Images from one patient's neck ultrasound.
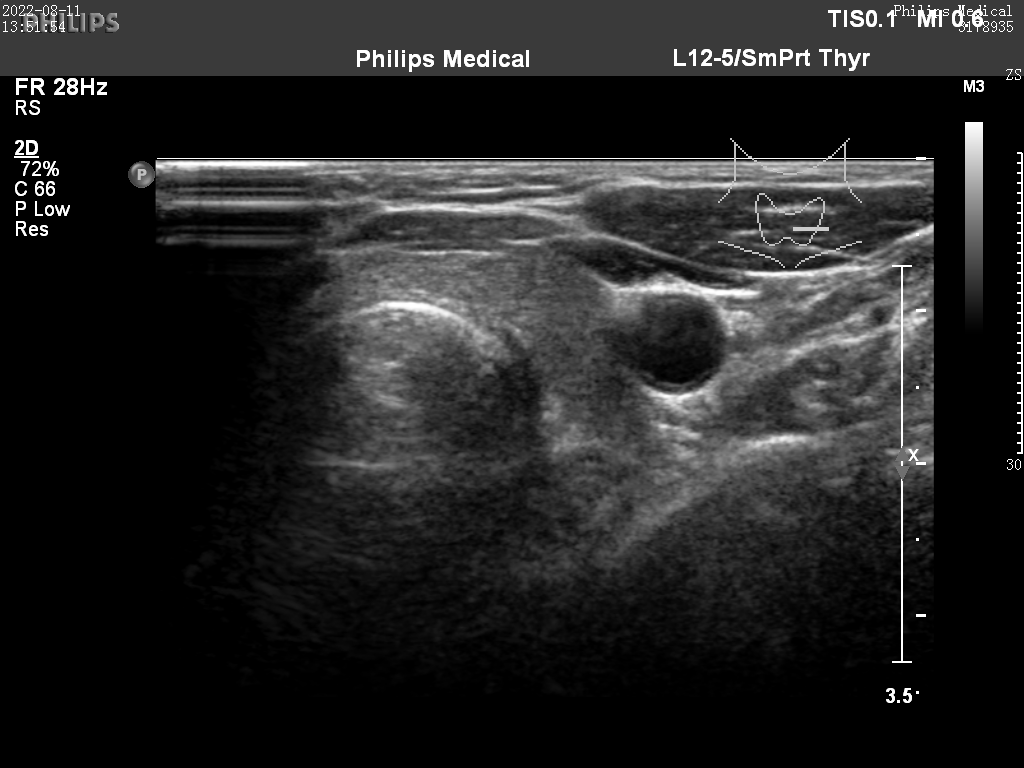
Image 1: Grey-scale, transverse.
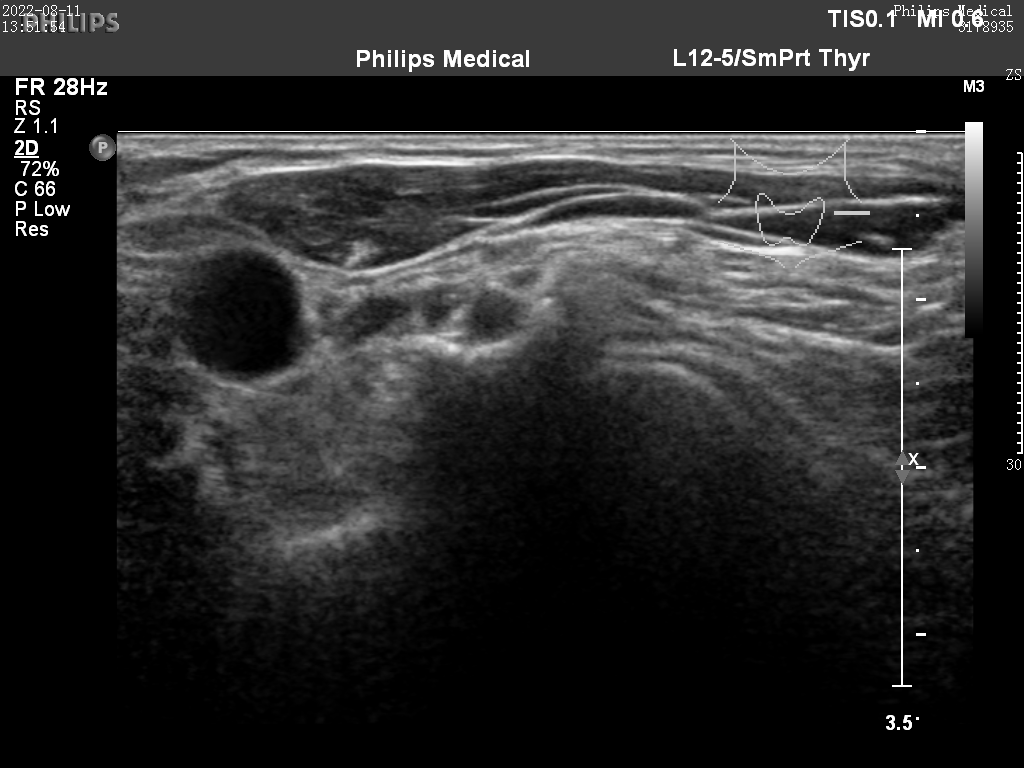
Image 2: Grey-scale, transverse.
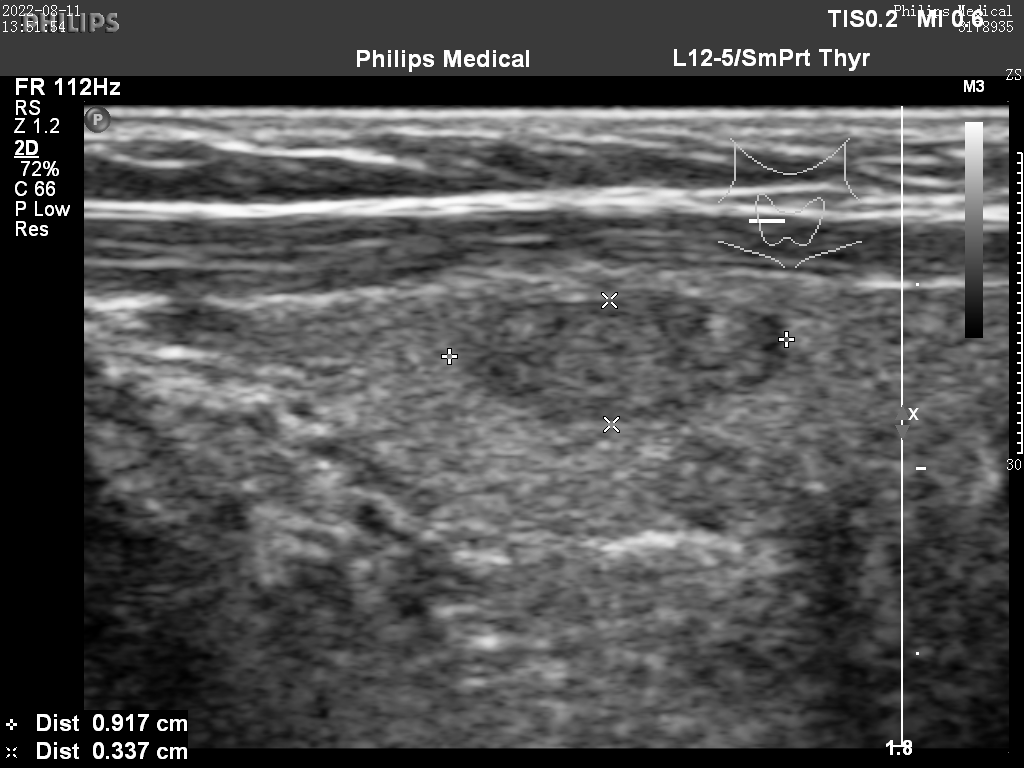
Image 3: Grey-scale, transverse, calipers placed.
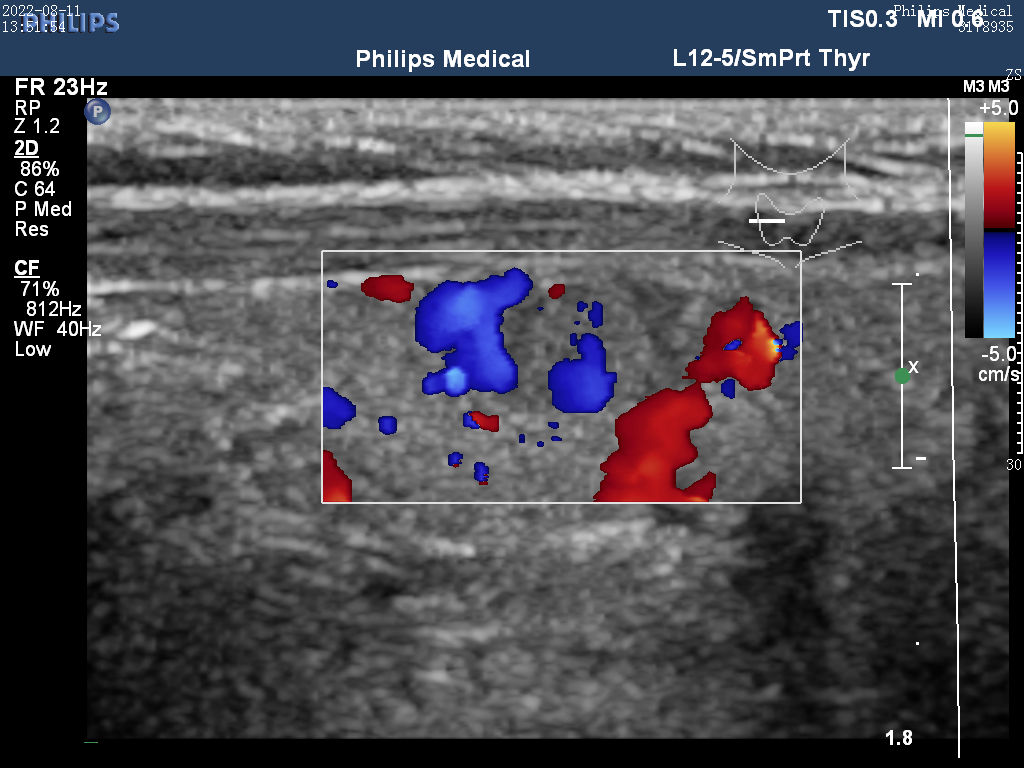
Image 4: Colour flow Doppler, transverse.
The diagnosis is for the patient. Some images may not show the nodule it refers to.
The thyroid tissue removed at surgery was malignant on histology.